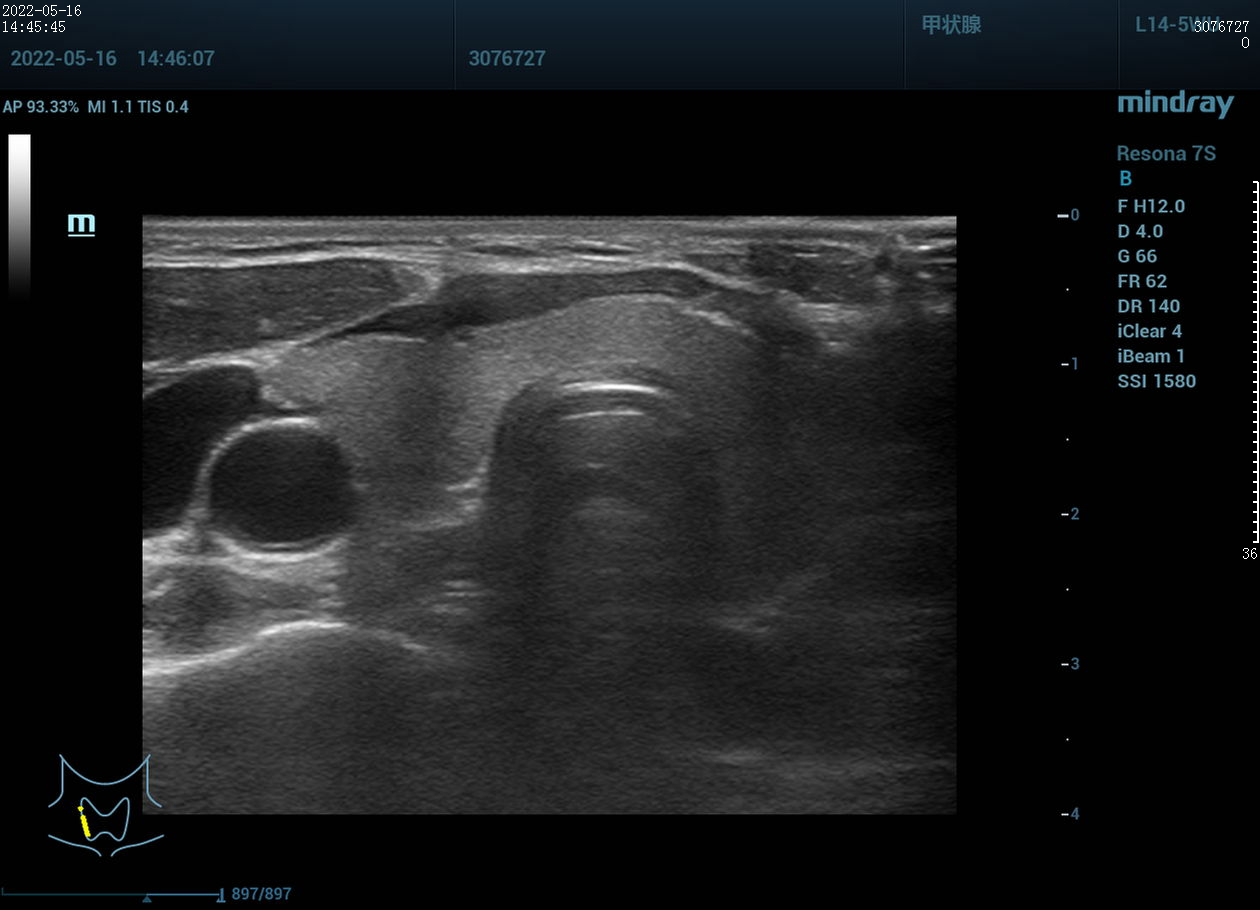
Neck ultrasound for thyroid disease.
Image 1: Grey-scale.
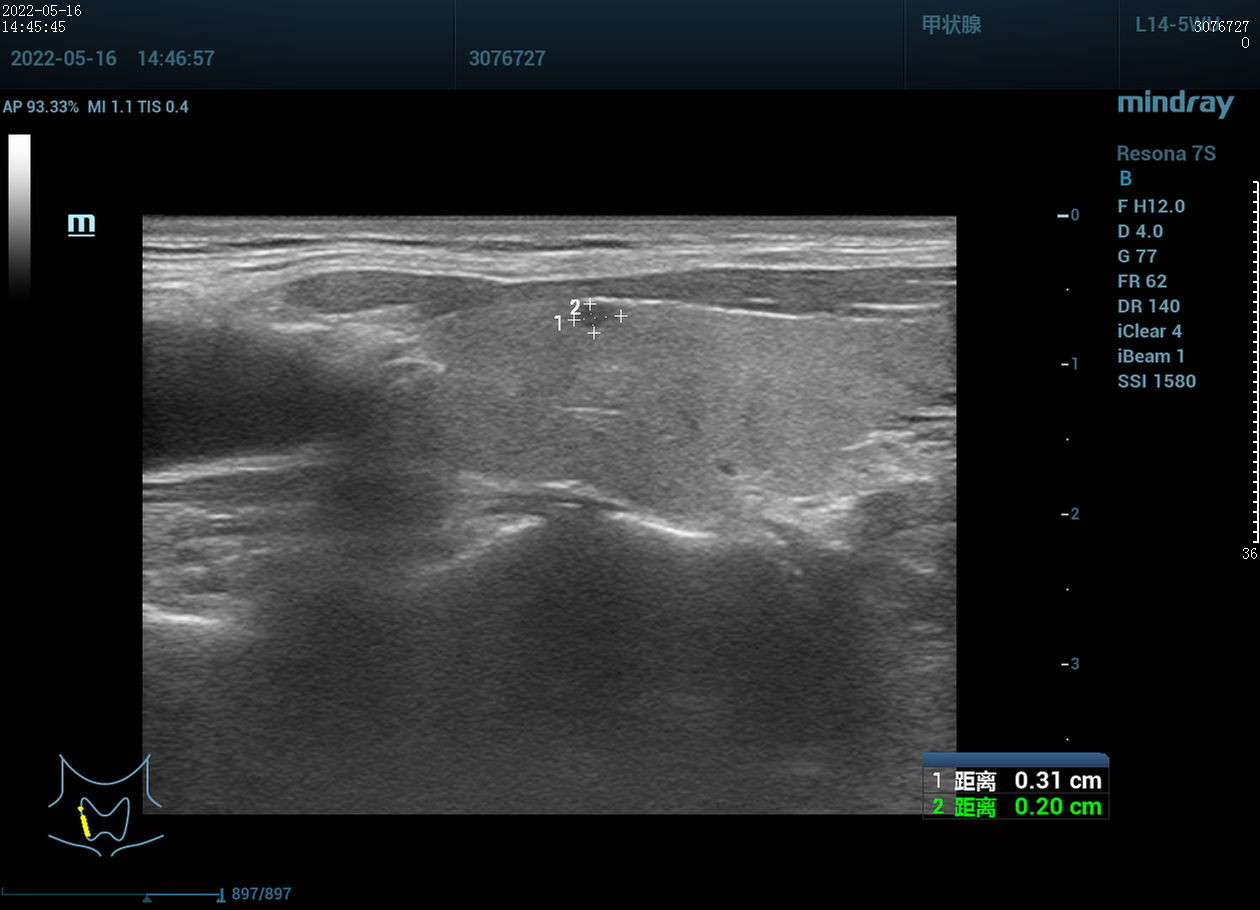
Image 2: Grey-scale, longitudinal, calipers placed.
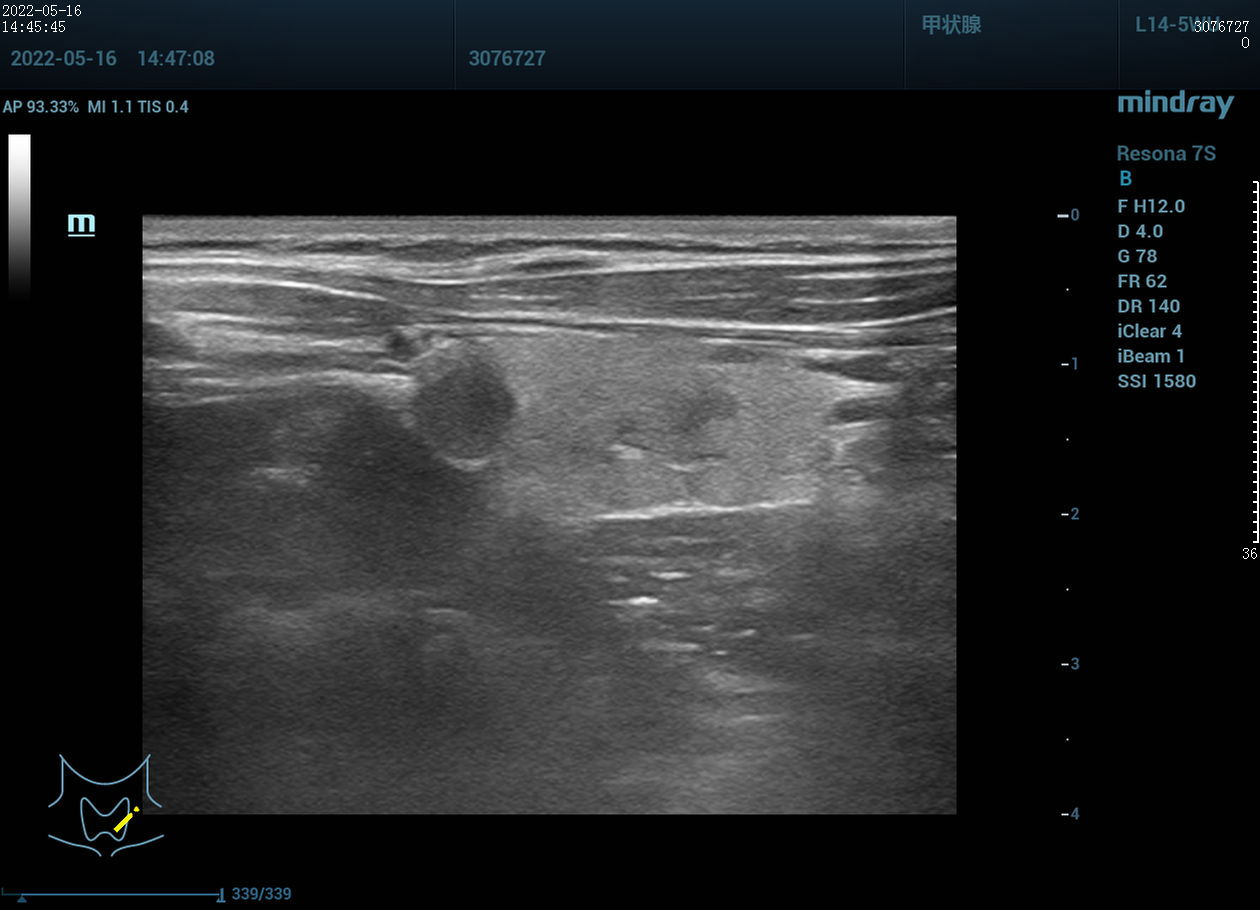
Image 3: Grey-scale.
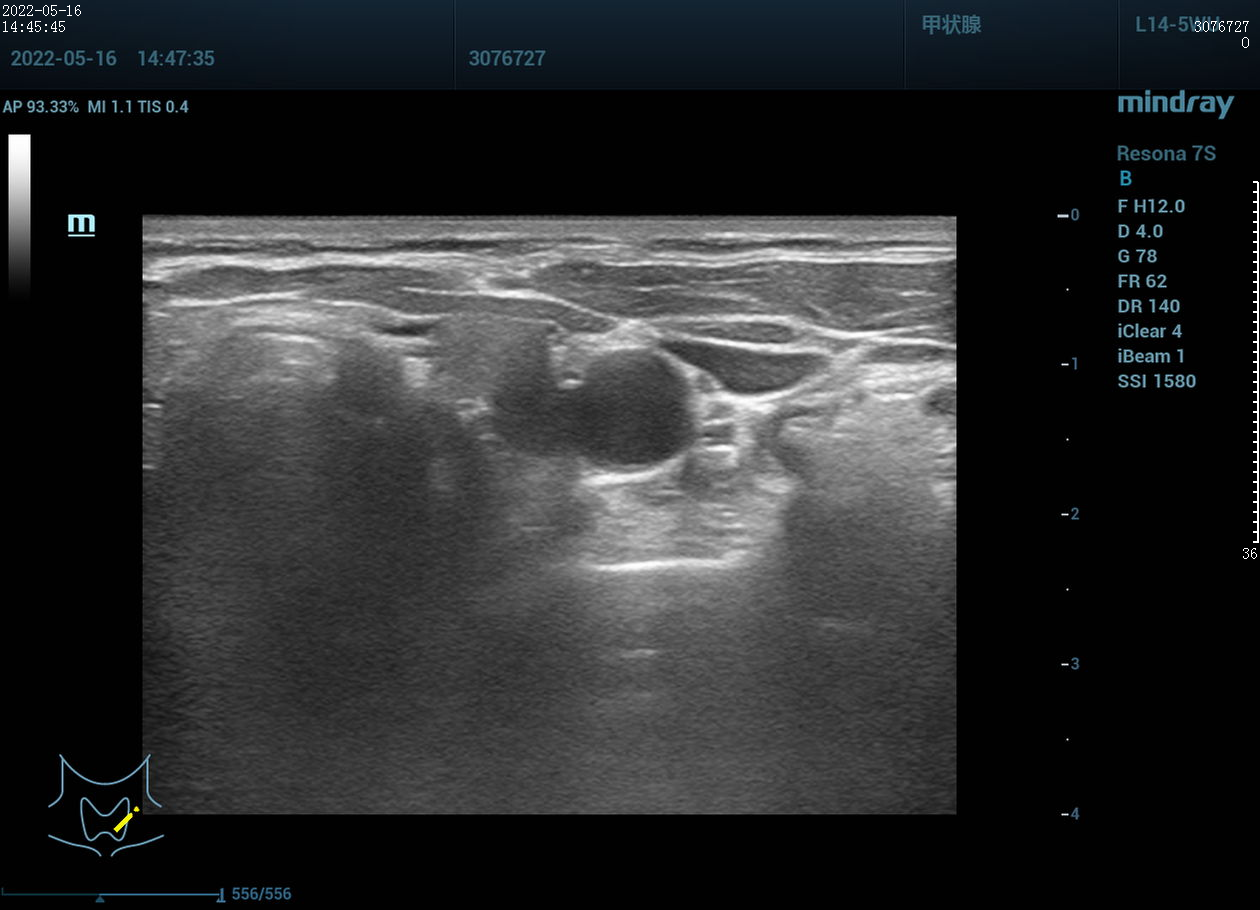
Image 4: Grey-scale.
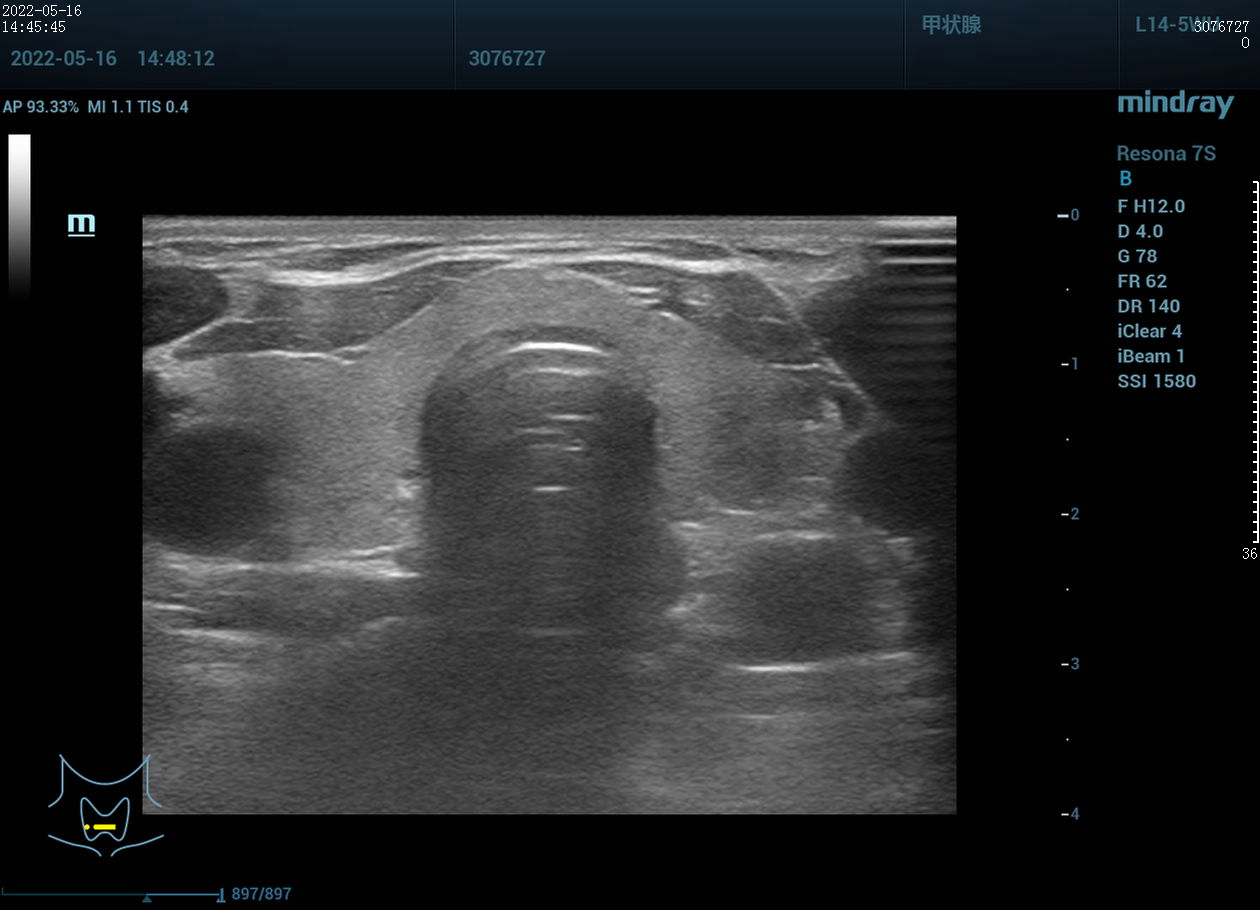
Image 5: Grey-scale, transverse.
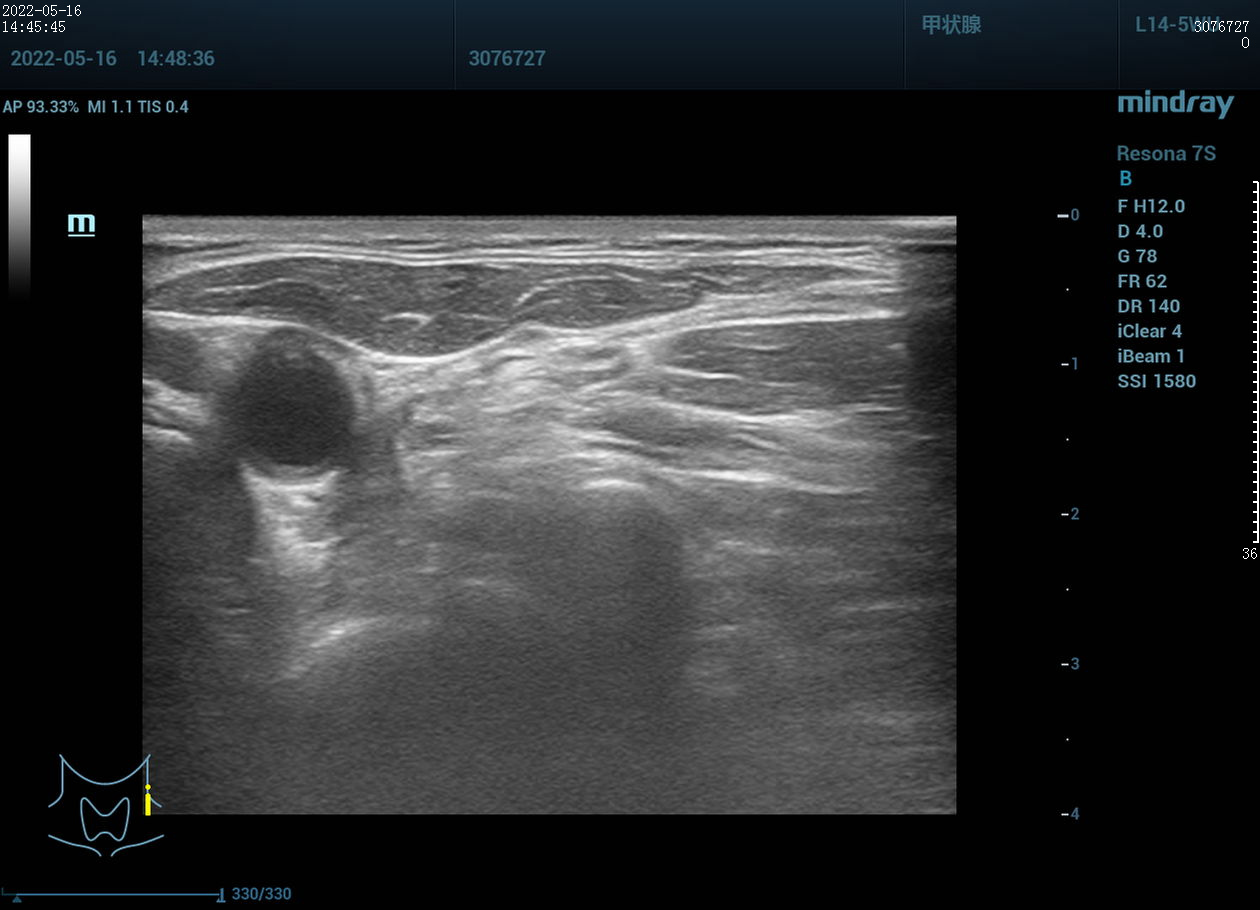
Image 6: Grey-scale.
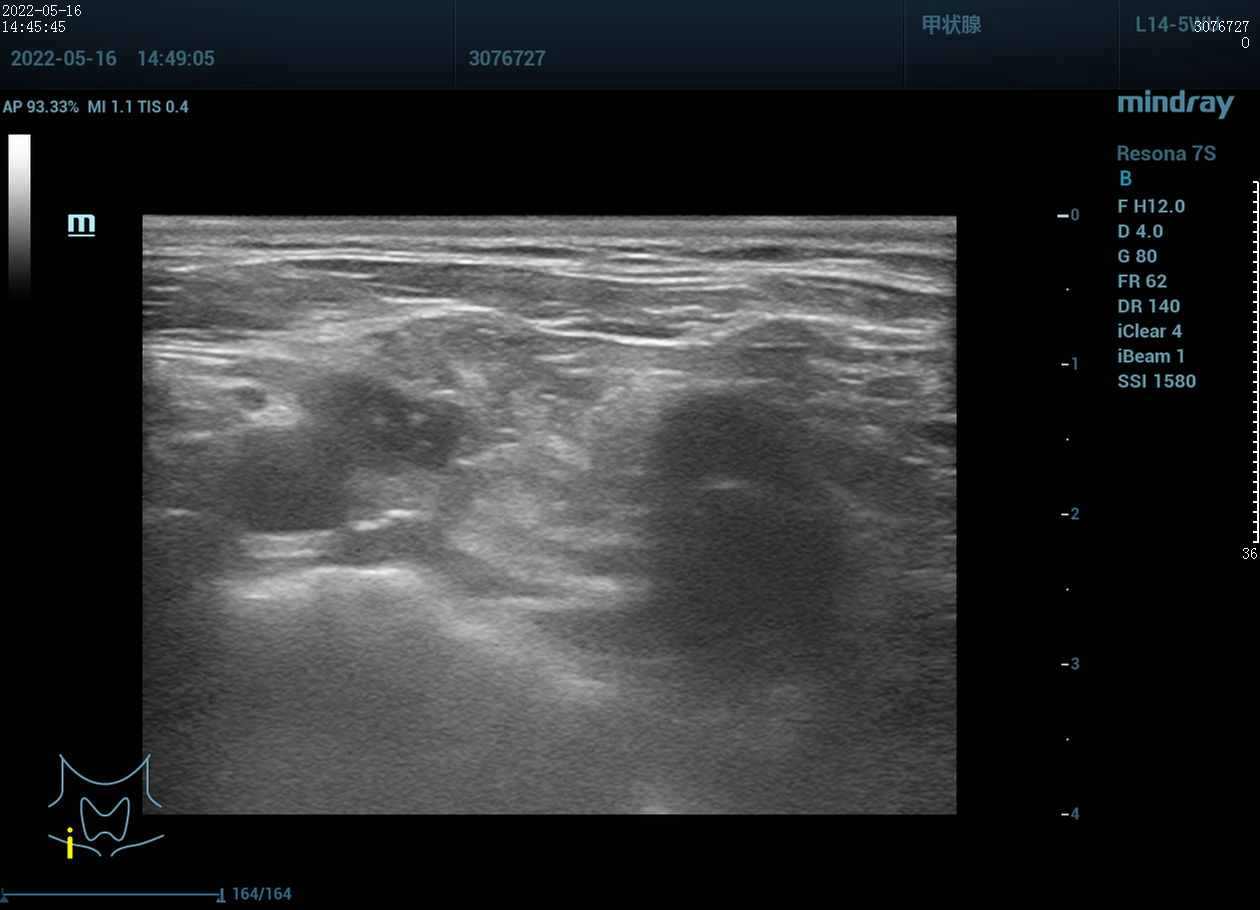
Image 7: Grey-scale.
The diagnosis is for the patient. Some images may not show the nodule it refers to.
The patient had thyroid surgery, and histology showed a malignant tumour.